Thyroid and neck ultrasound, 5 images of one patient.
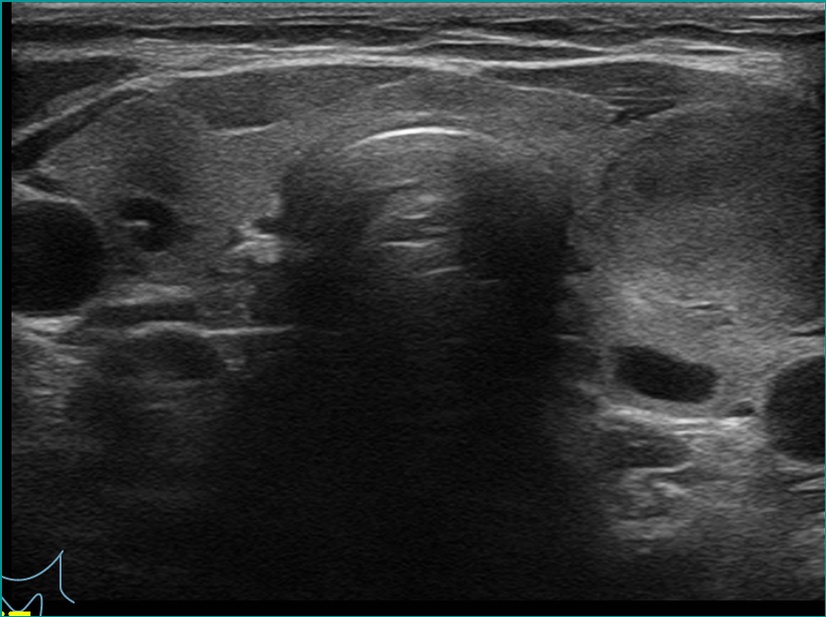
Image 1: B-mode, transverse.
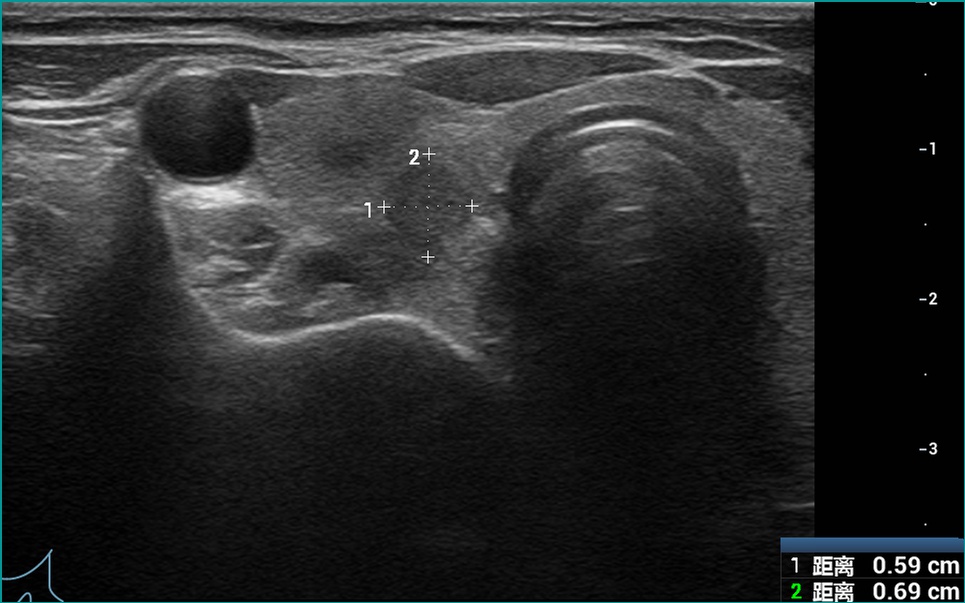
Image 2: B-mode, transverse, calipers placed.
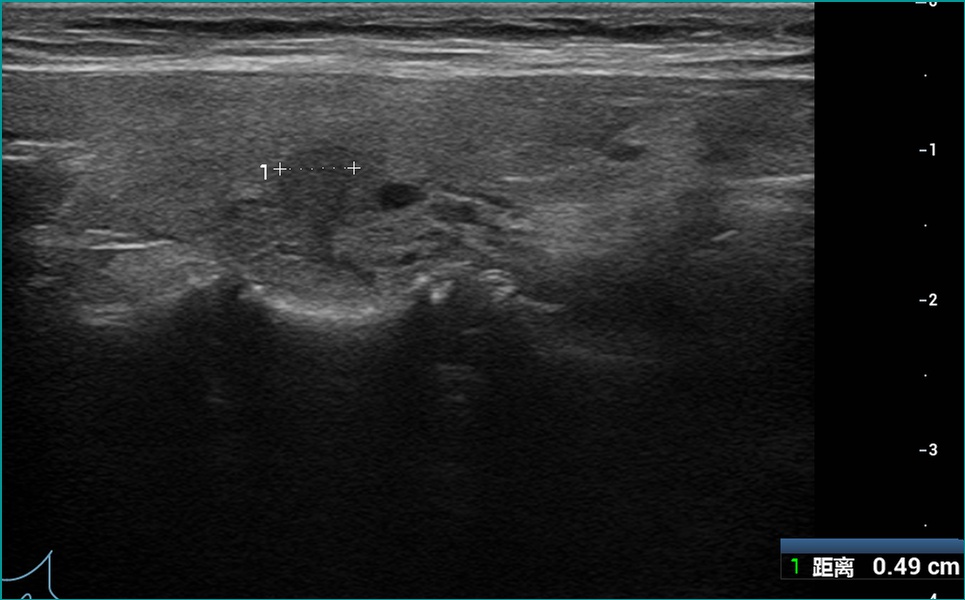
Image 3: B-mode, calipers placed.
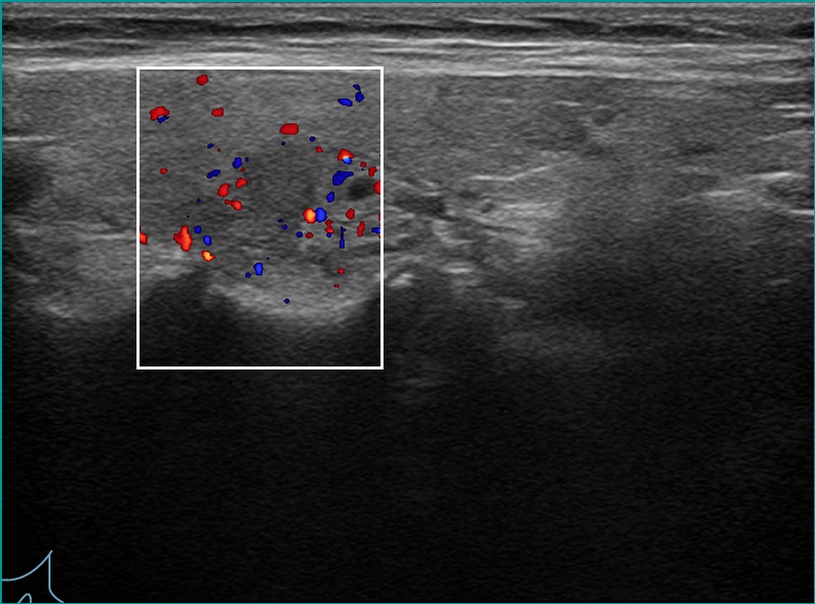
Image 4: Colour Doppler.
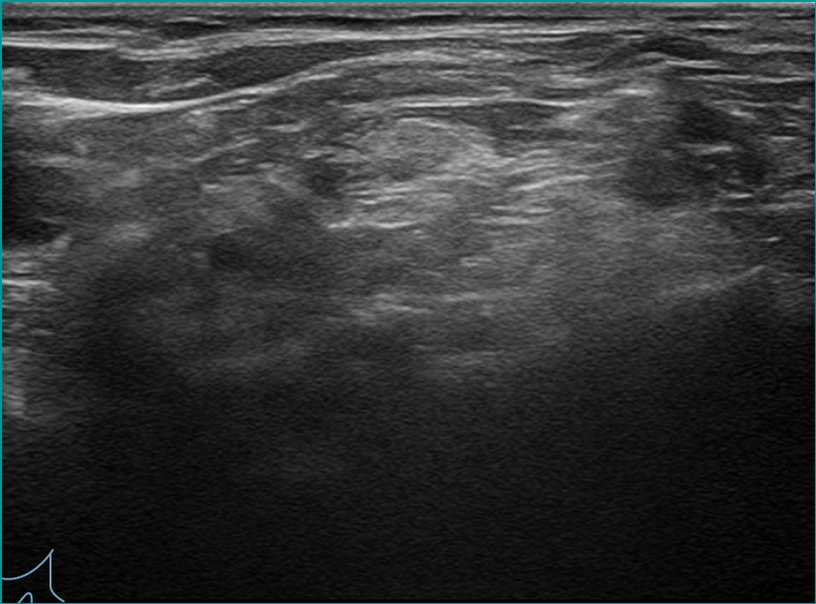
Image 5: B-mode.
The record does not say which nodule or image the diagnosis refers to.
Surgical histology: malignant.